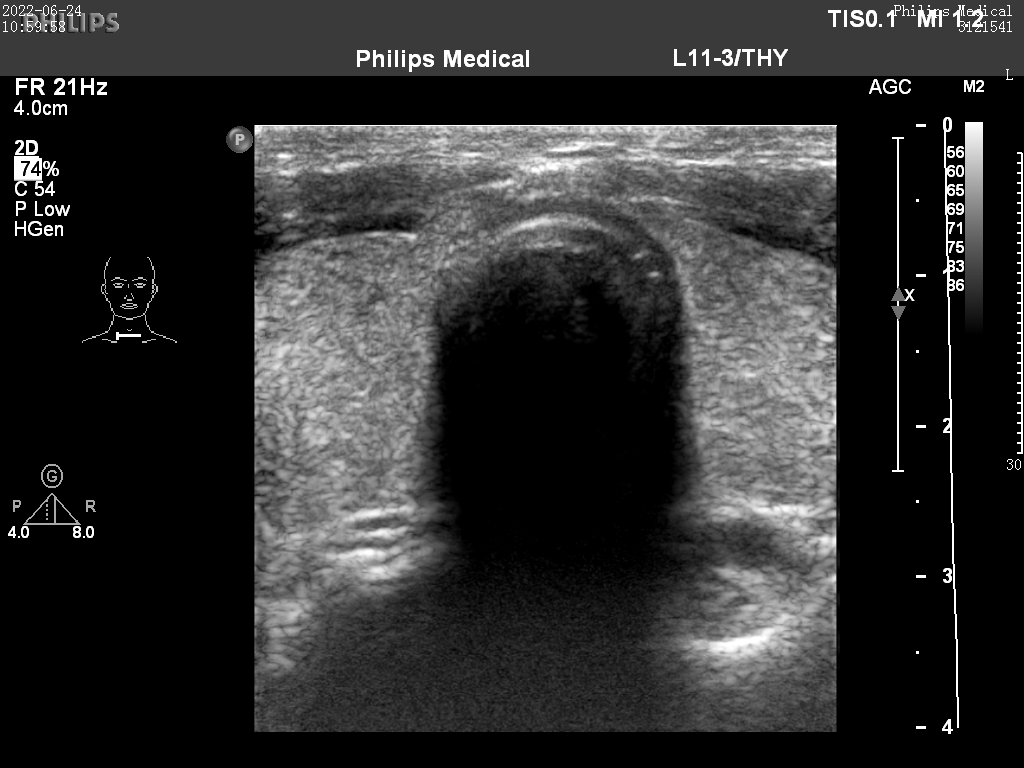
Thyroid ultrasound examination, with neck views.
Image 1: B-mode, transverse.
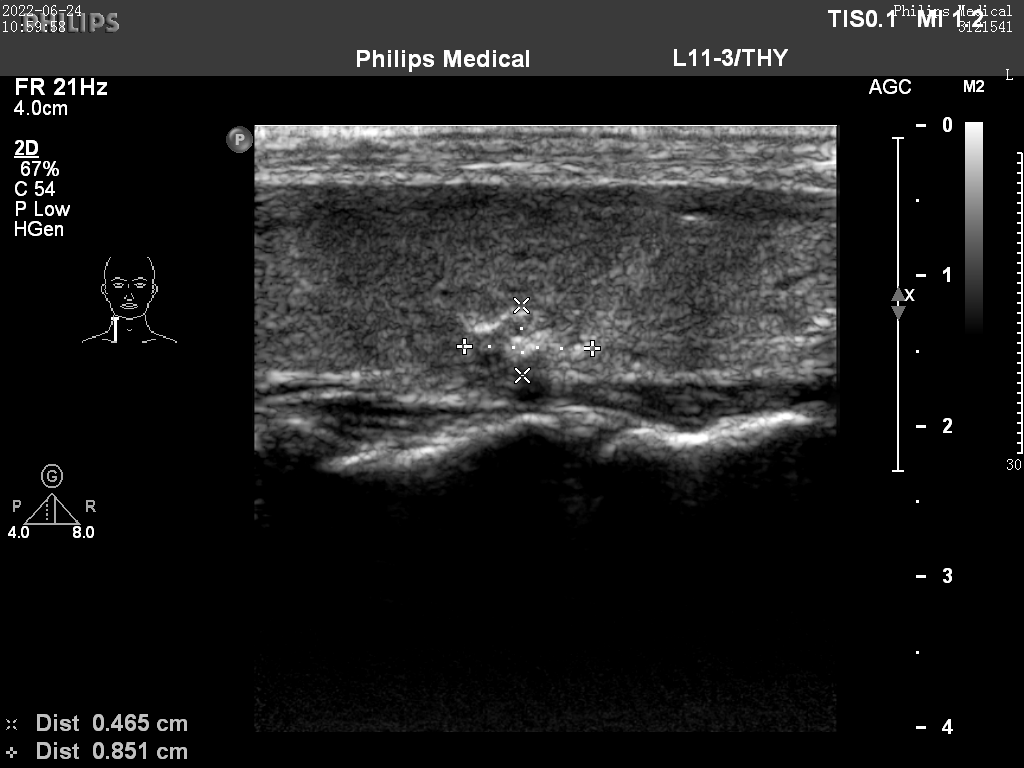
Image 2: B-mode, longitudinal, with calipers.
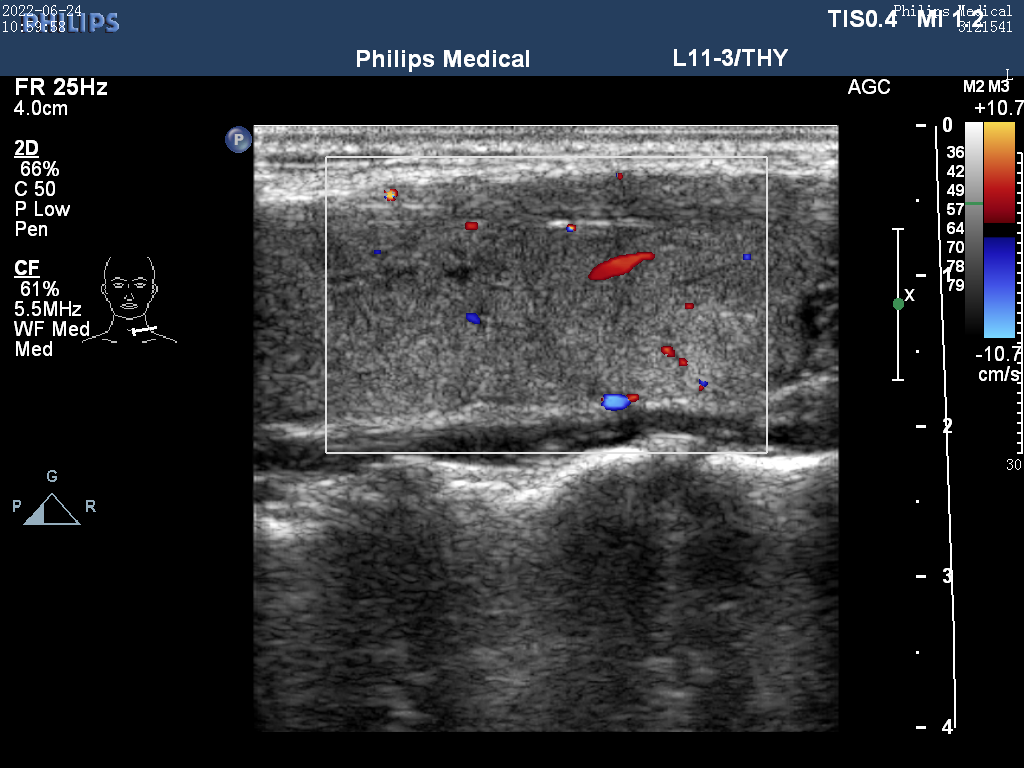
Image 3: Colour flow Doppler.
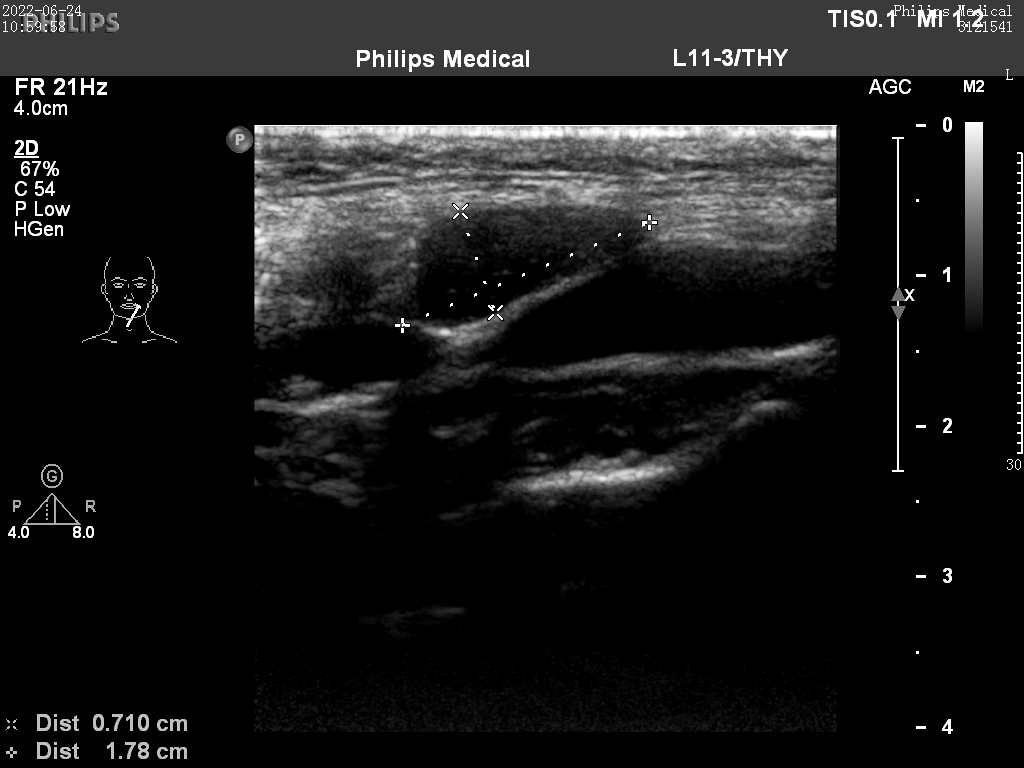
Image 4: B-mode, with calipers.
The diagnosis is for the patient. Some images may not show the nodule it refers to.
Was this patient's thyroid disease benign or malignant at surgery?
The thyroid tissue removed at surgery was malignant on histology.